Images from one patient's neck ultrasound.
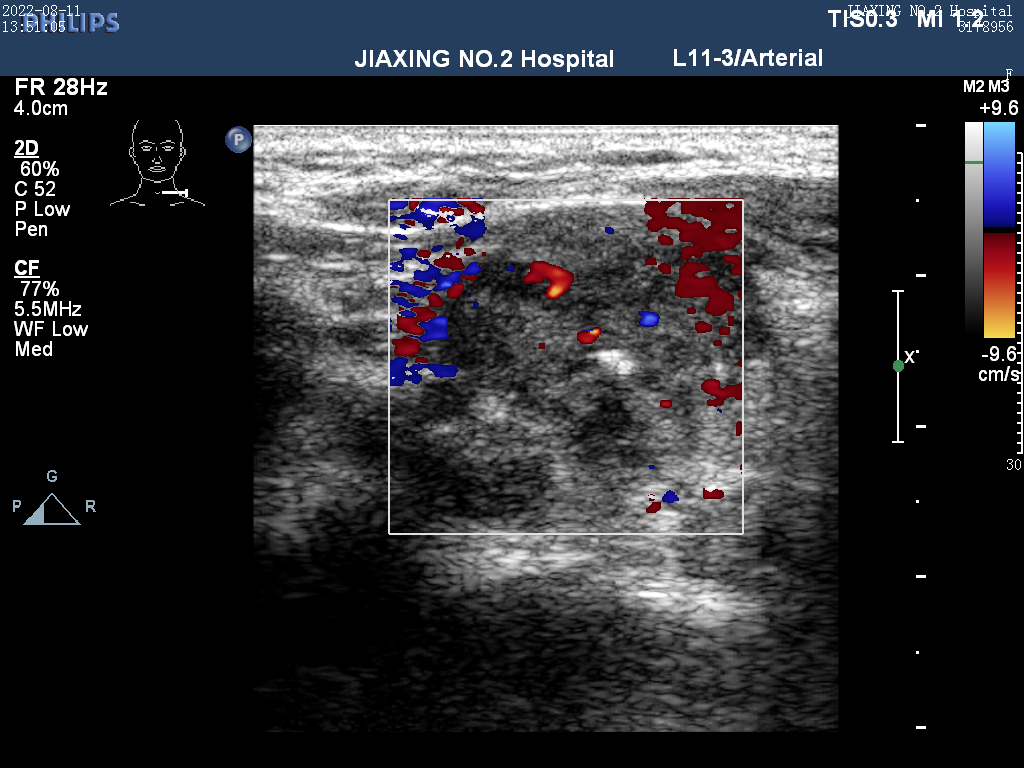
Image 1: Colour Doppler.
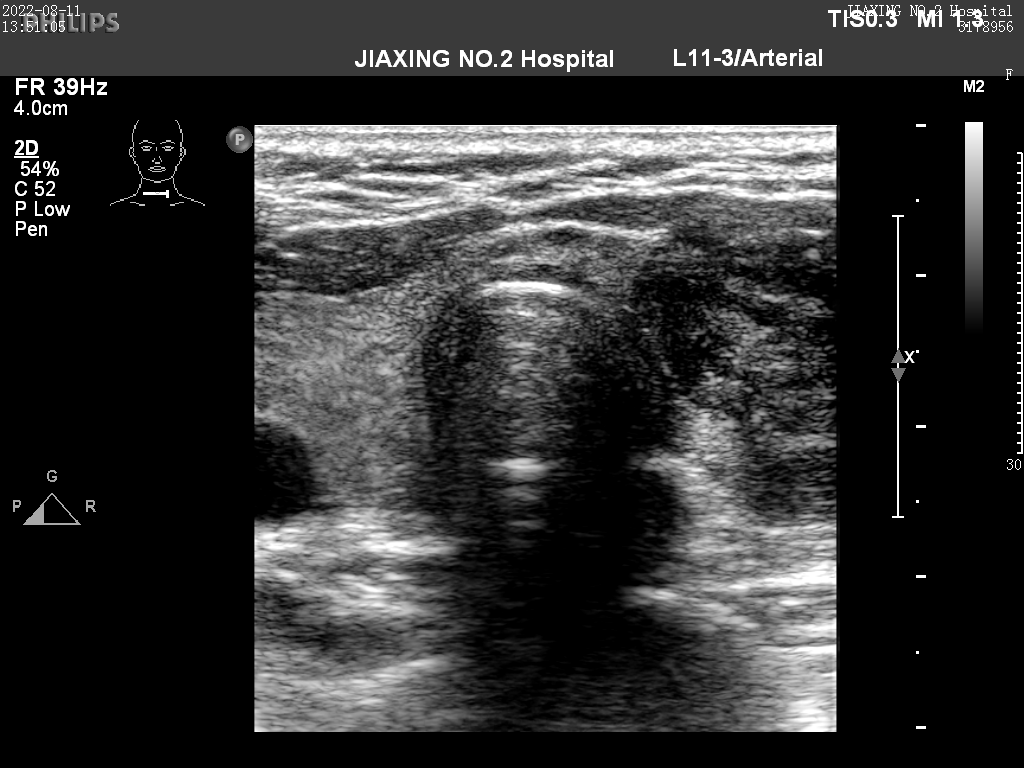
Image 2: Grey-scale, transverse.
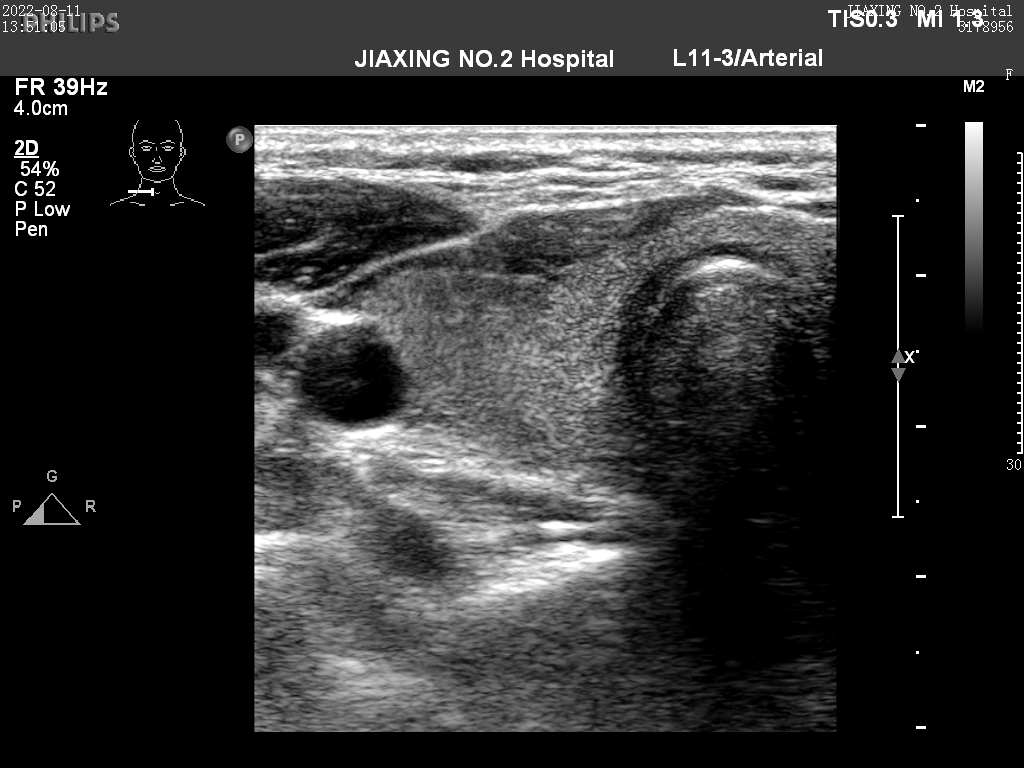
Image 3: Grey-scale, transverse.
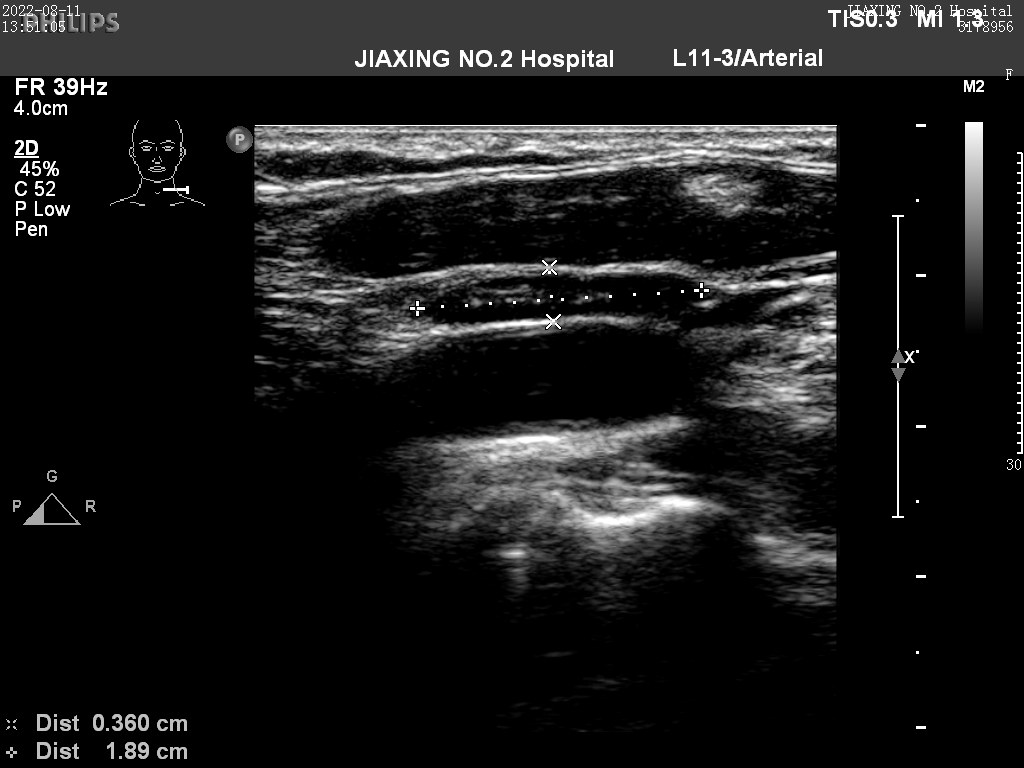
Image 4: Grey-scale, calipers placed.
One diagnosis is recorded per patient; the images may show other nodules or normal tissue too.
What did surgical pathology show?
Malignant.